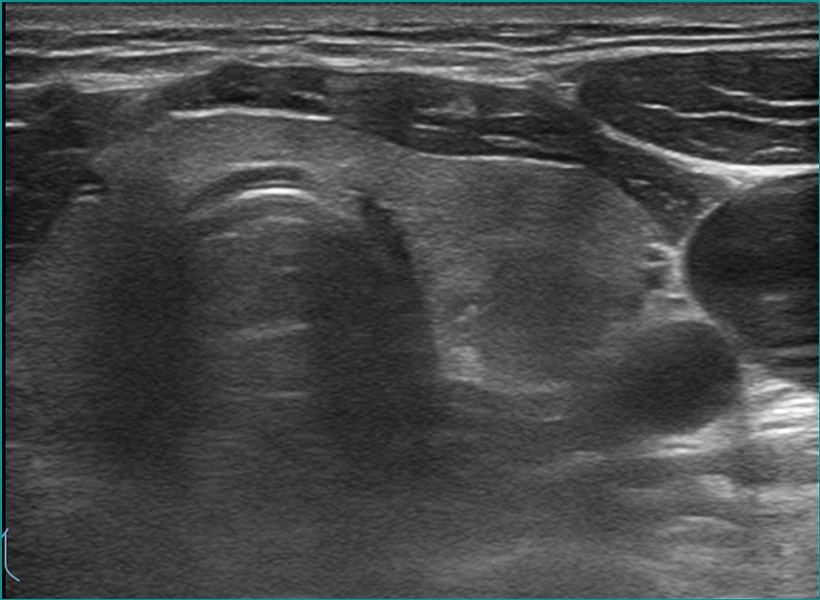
Neck ultrasound for thyroid disease.
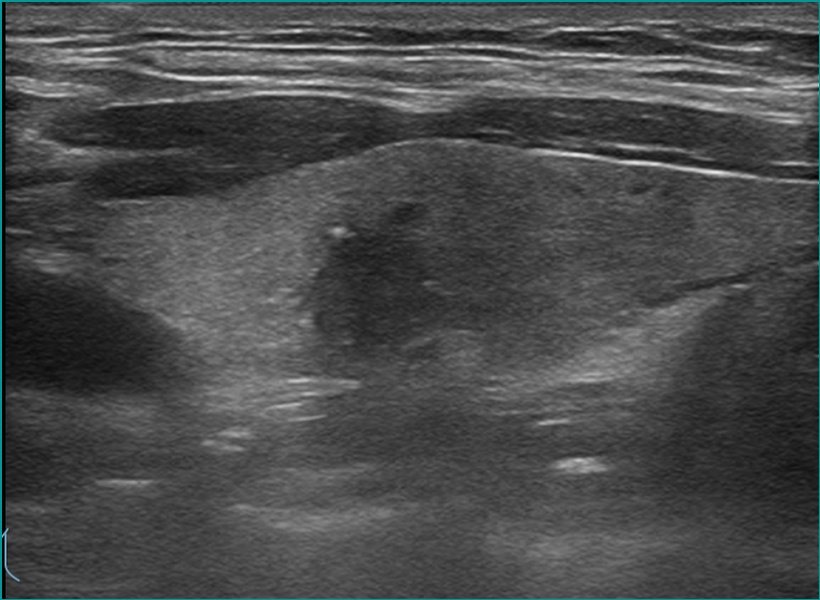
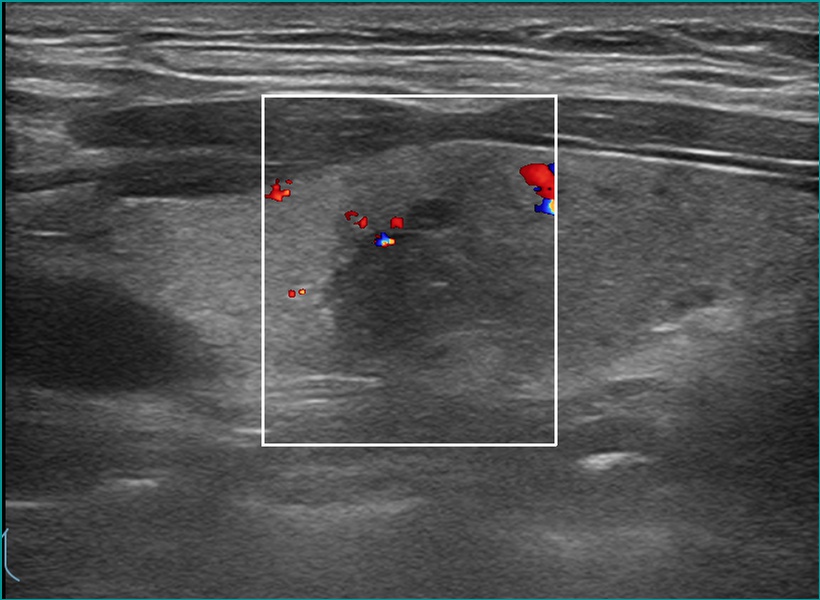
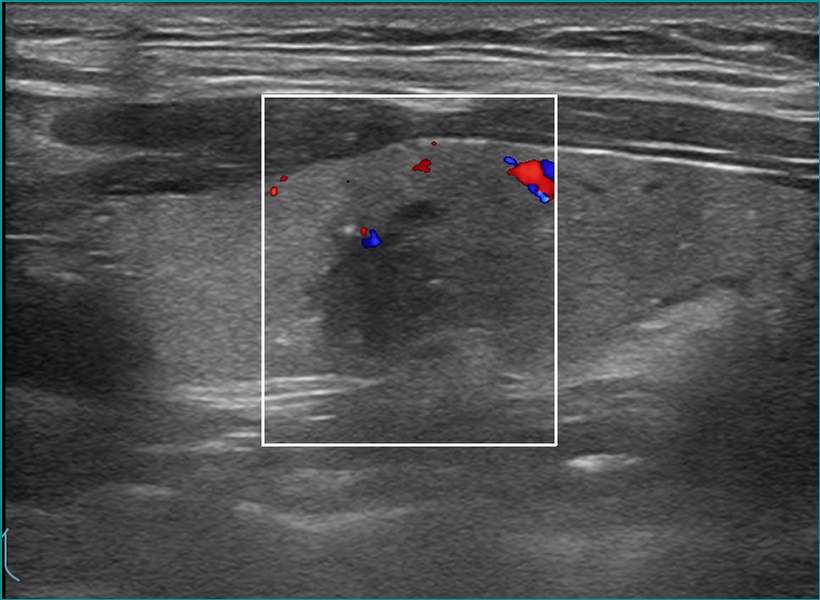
Grey-scale: images 1 and 2. Colour flow Doppler: images 3 and 4. Transverse: image 1. Longitudinal: images 2 and 4. No calipers are shown.
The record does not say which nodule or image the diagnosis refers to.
Postoperative pathology: malignant.